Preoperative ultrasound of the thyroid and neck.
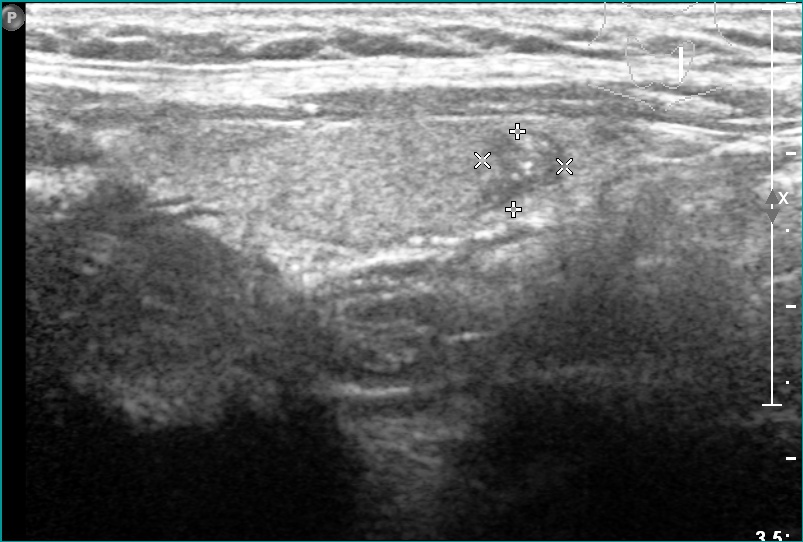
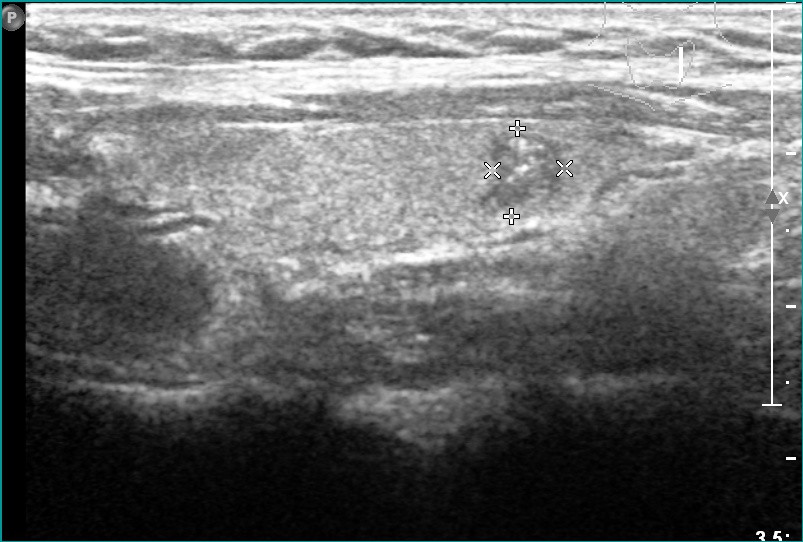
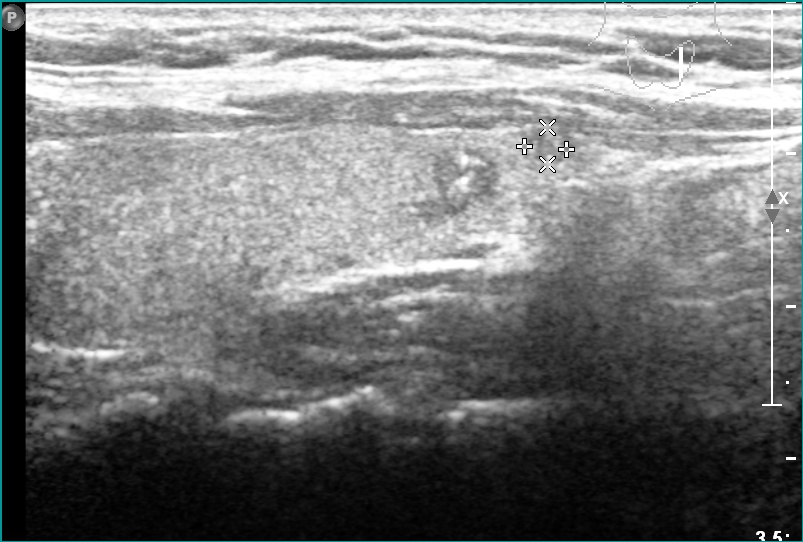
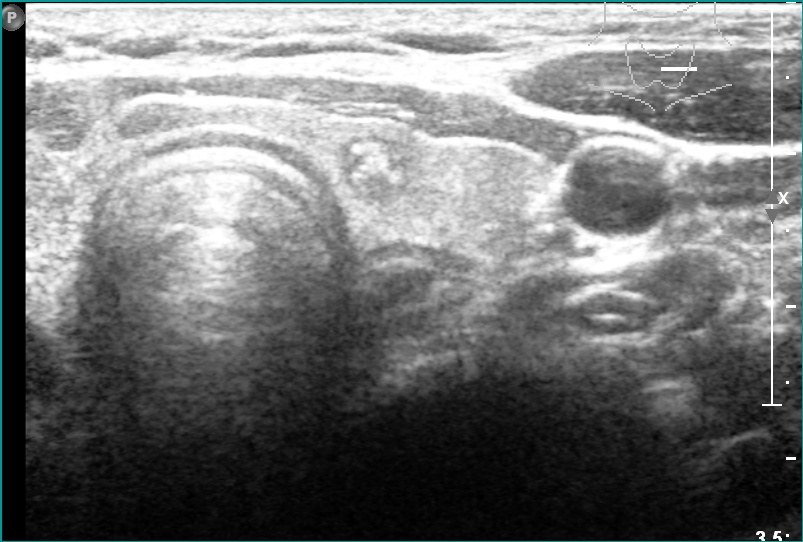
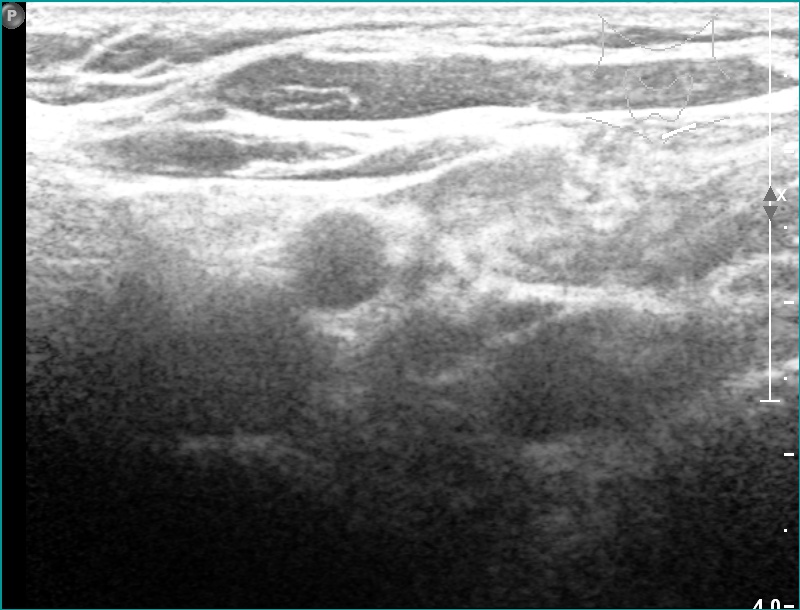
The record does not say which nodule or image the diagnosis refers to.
{"images": [{"image": 1, "mode": "B-mode", "plane": null, "calipers": true}, {"image": 2, "mode": "B-mode", "plane": null, "calipers": true}, {"image": 3, "mode": "B-mode", "plane": "longitudinal", "calipers": true}, {"image": 4, "mode": "B-mode", "plane": "transverse", "calipers": false}, {"image": 5, "mode": "B-mode", "plane": null, "calipers": false}], "surgical_pathology": "malignant"}